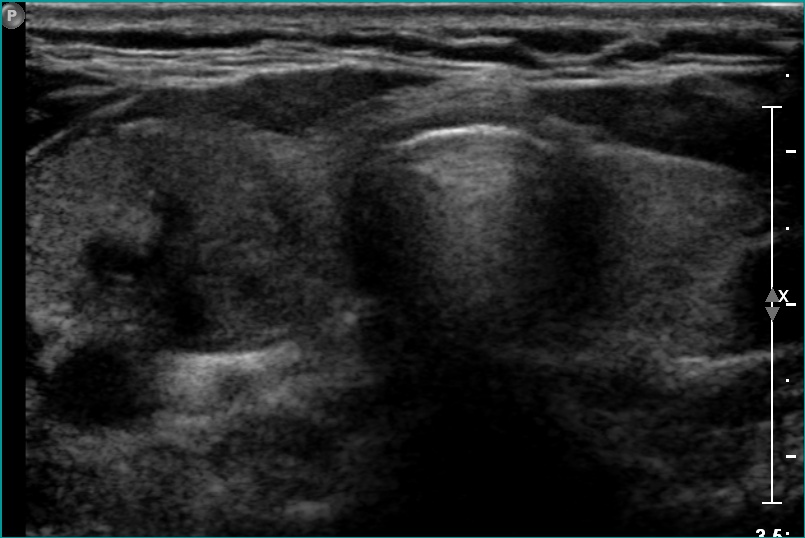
Neck ultrasound for thyroid disease.
Image 1: Grey-scale, transverse.
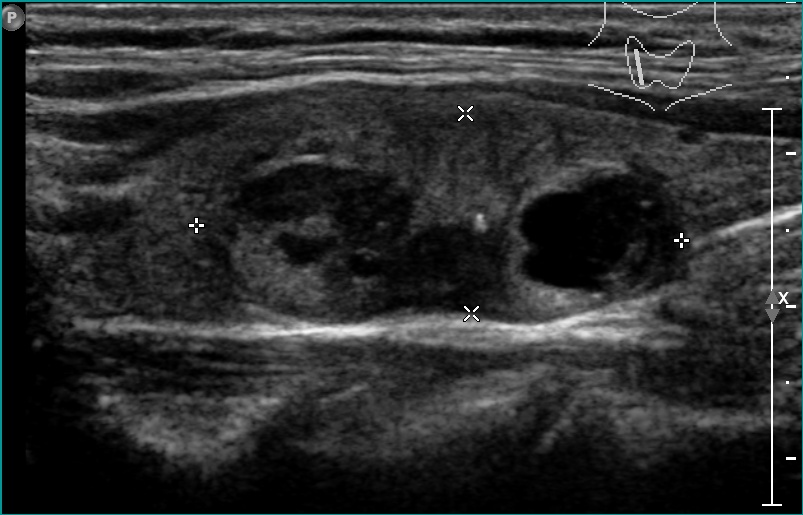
Image 2: Grey-scale, longitudinal, calipers placed.
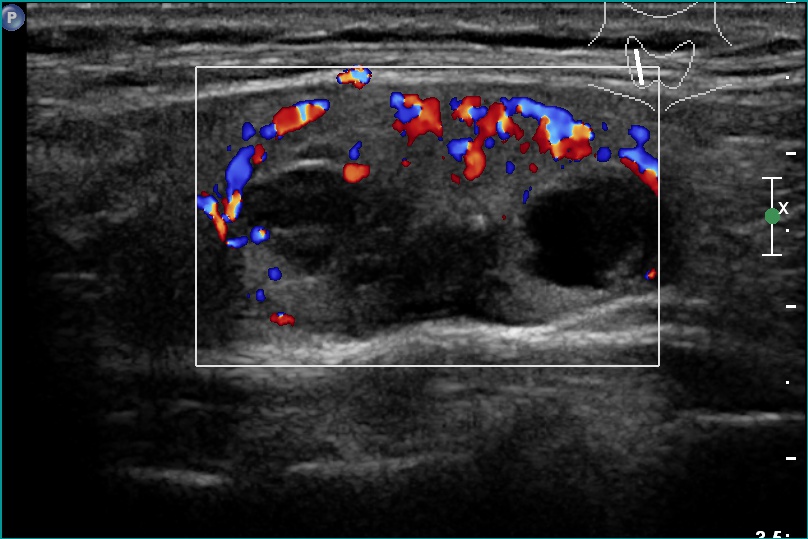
Image 3: Colour Doppler, longitudinal.
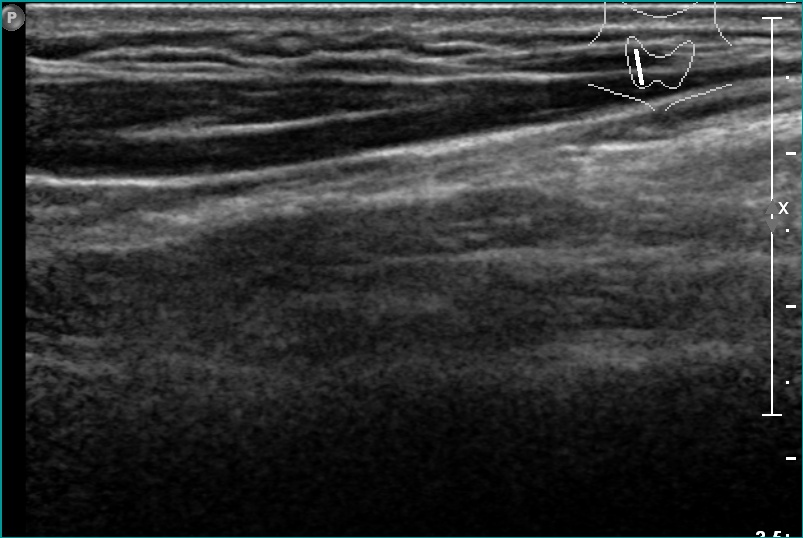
Image 4: Grey-scale.
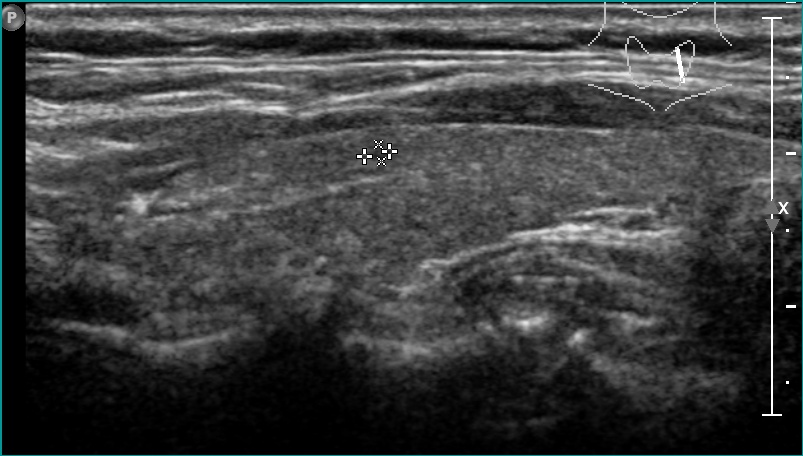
Image 5: Grey-scale, longitudinal, calipers placed.
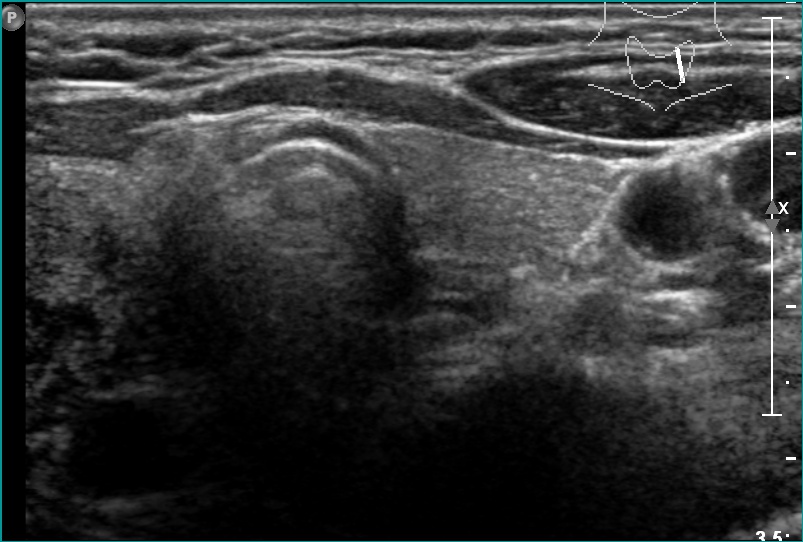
Image 6: Grey-scale.
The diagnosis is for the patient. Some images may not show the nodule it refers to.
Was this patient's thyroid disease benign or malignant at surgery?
Malignant.